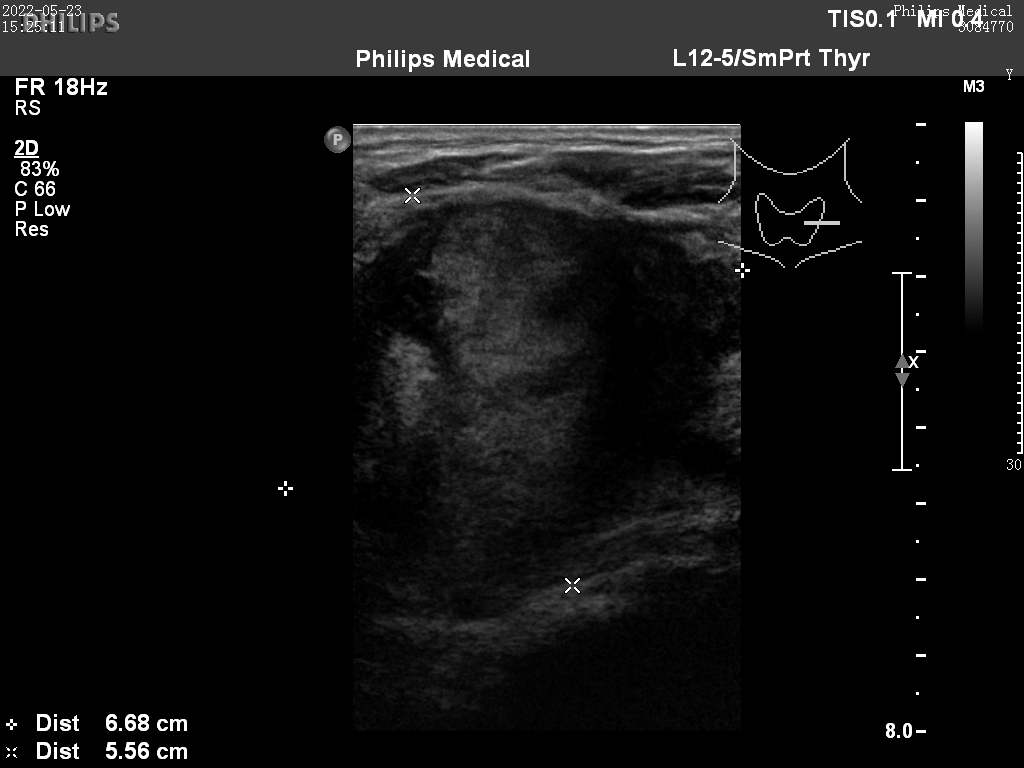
Ultrasound of the thyroid and neck.
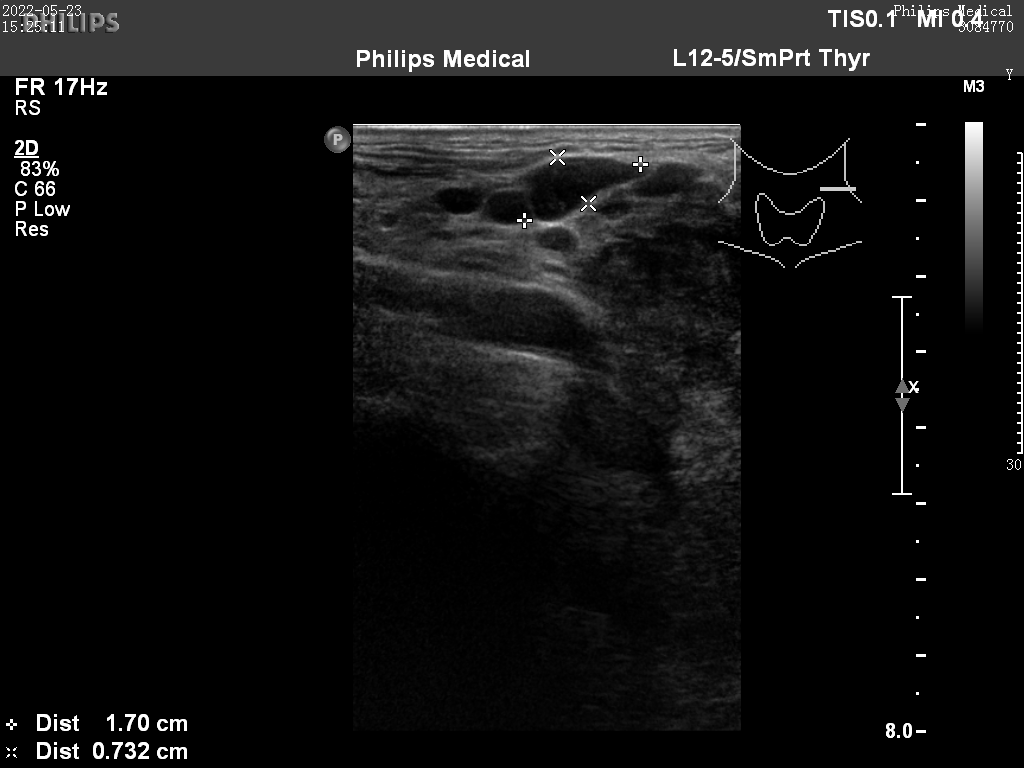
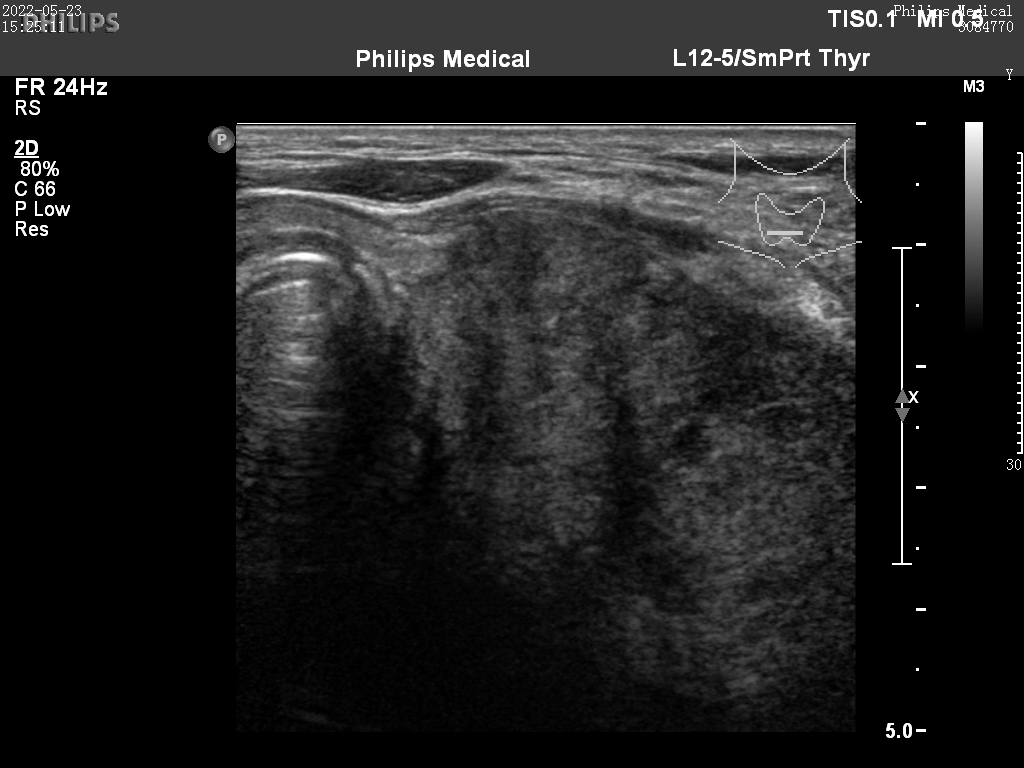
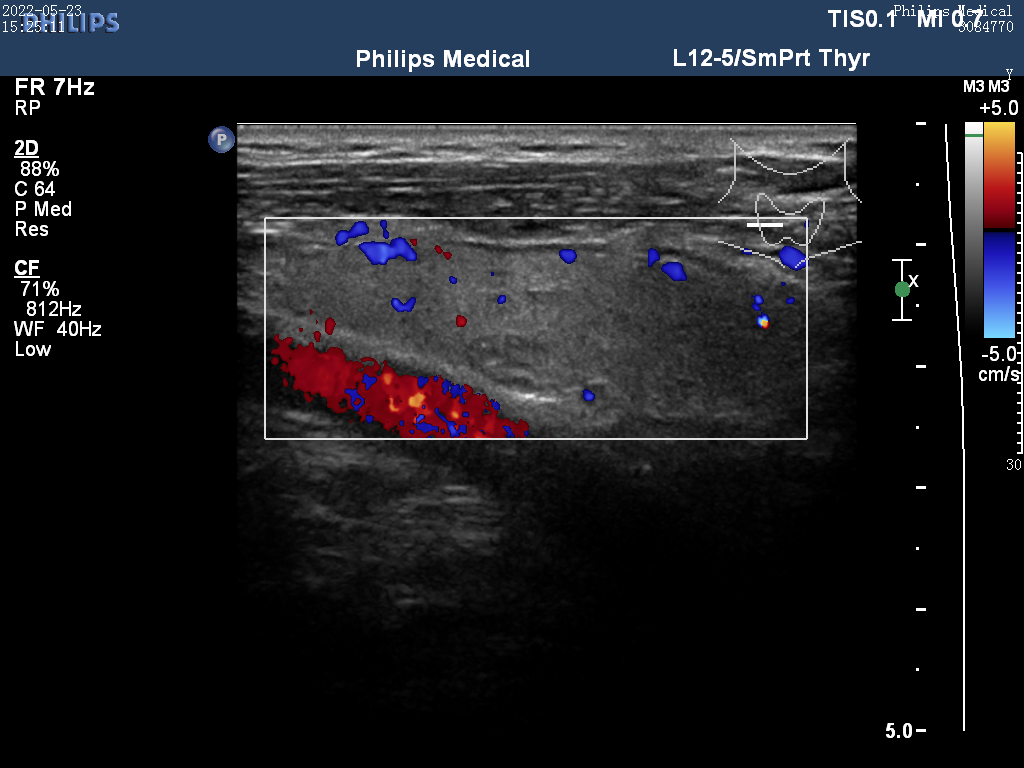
B-mode: images 1, 2 and 3. Colour Doppler: image 4. Transverse: images 1 and 3. Calipers are placed on images 1 and 2.
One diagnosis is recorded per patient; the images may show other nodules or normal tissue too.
Postoperative pathology: malignant.